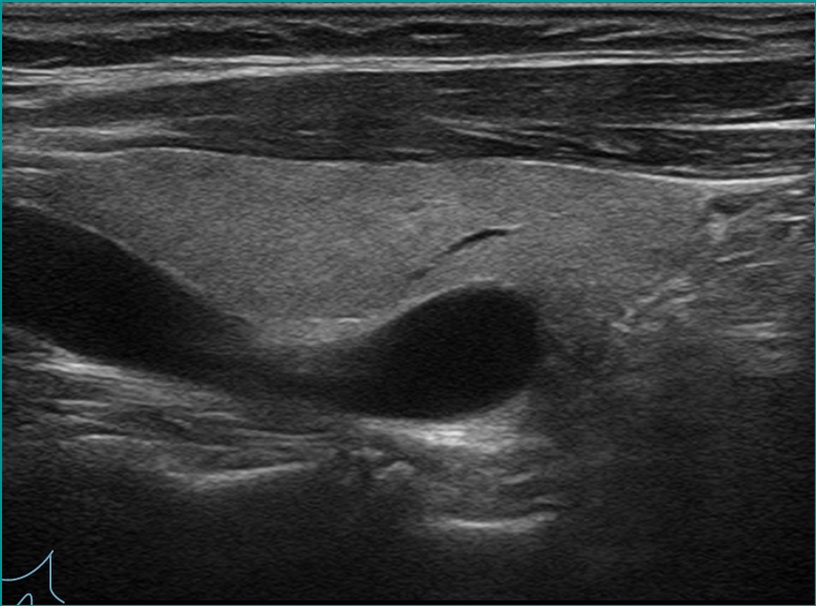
Ultrasound of the thyroid and neck.
Image 1: B-mode, longitudinal.
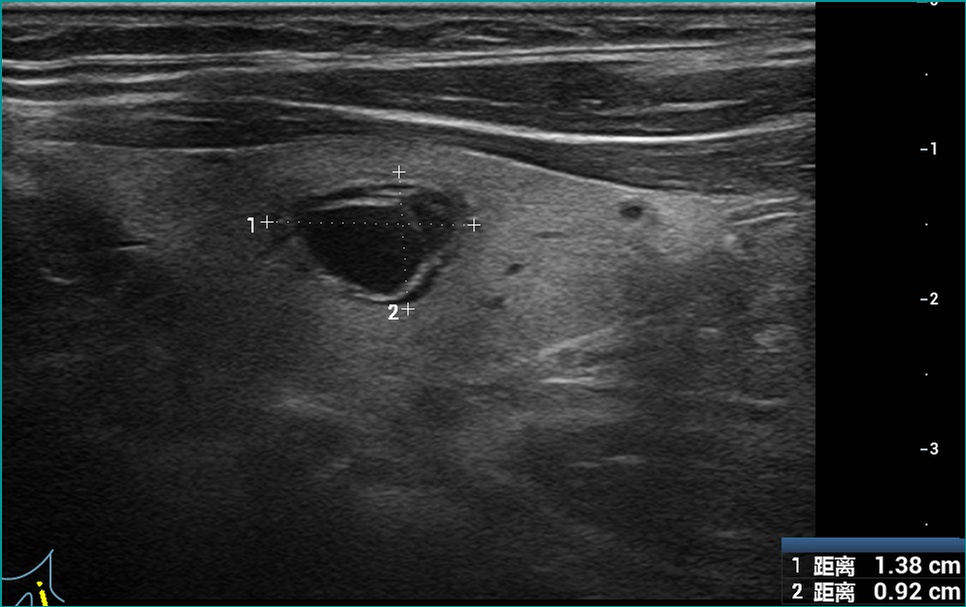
Image 2: B-mode, calipers placed.
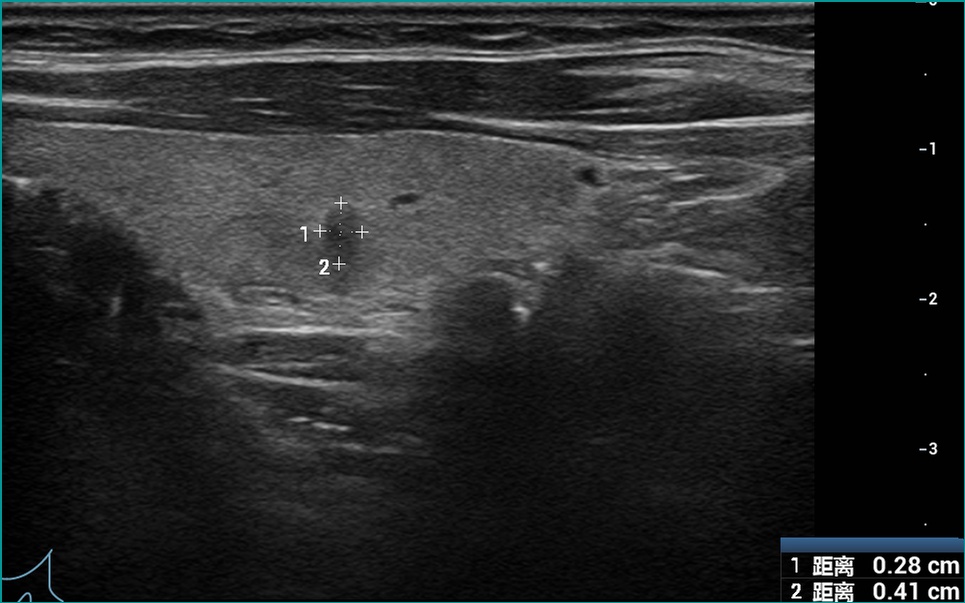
Image 3: B-mode, calipers placed.
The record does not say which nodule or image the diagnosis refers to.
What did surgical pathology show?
Malignant.